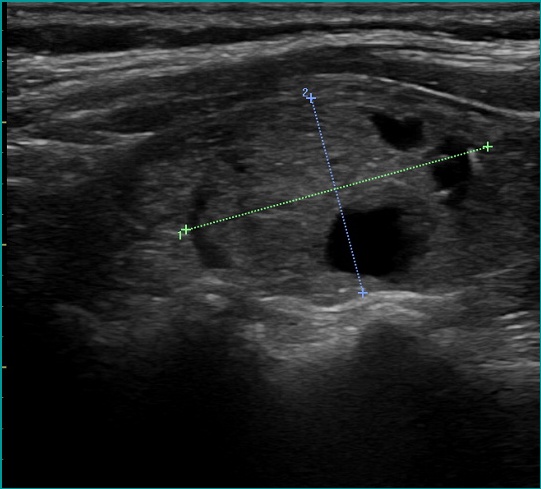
Neck ultrasound for thyroid disease.
Image 1: B-mode, with calipers.
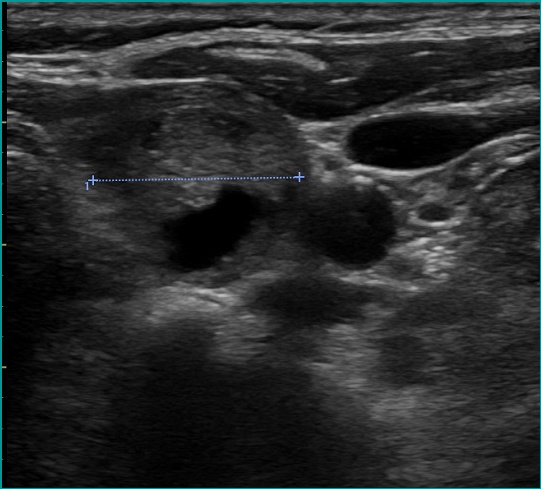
Image 2: B-mode, transverse, with calipers.
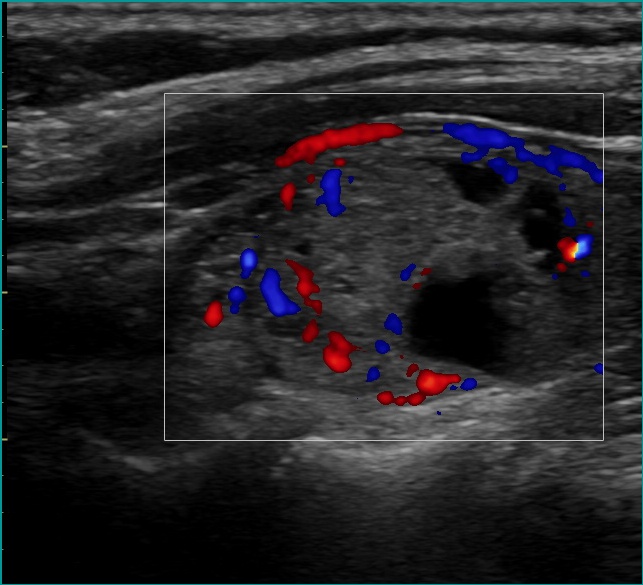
Image 3: Colour Doppler.
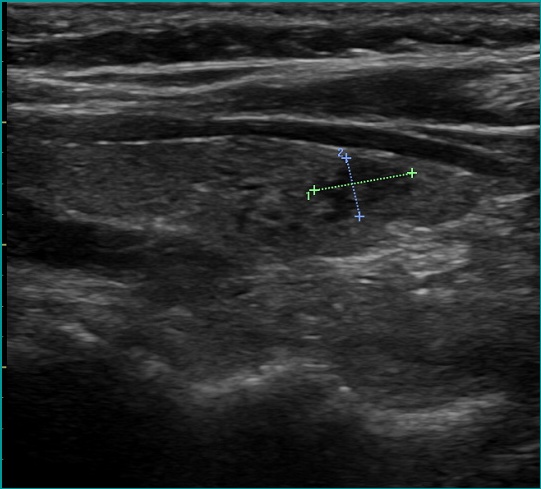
Image 4: B-mode, longitudinal, with calipers.
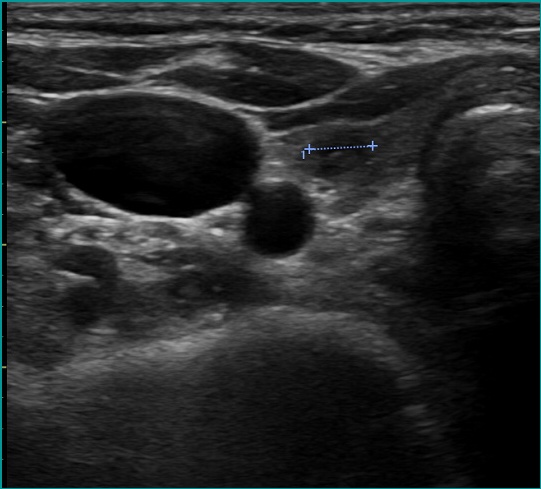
Image 5: B-mode, transverse, with calipers.
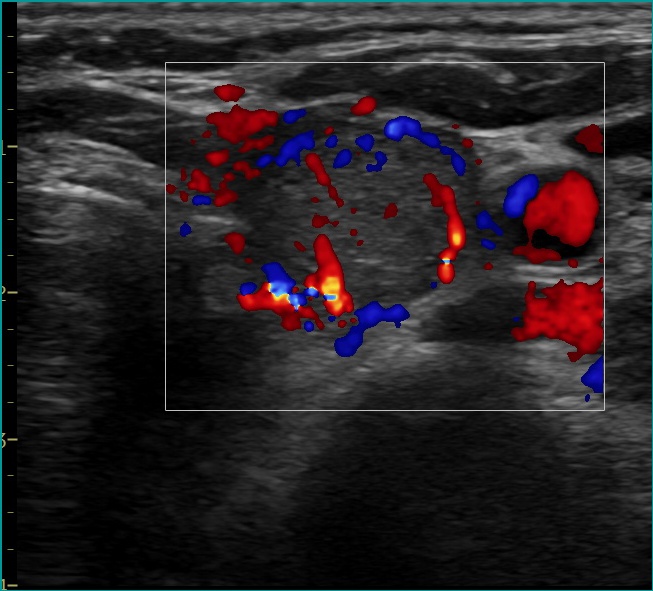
Image 6: Colour Doppler, transverse.
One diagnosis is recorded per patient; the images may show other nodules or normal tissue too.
Pathology after thyroid surgery: benign.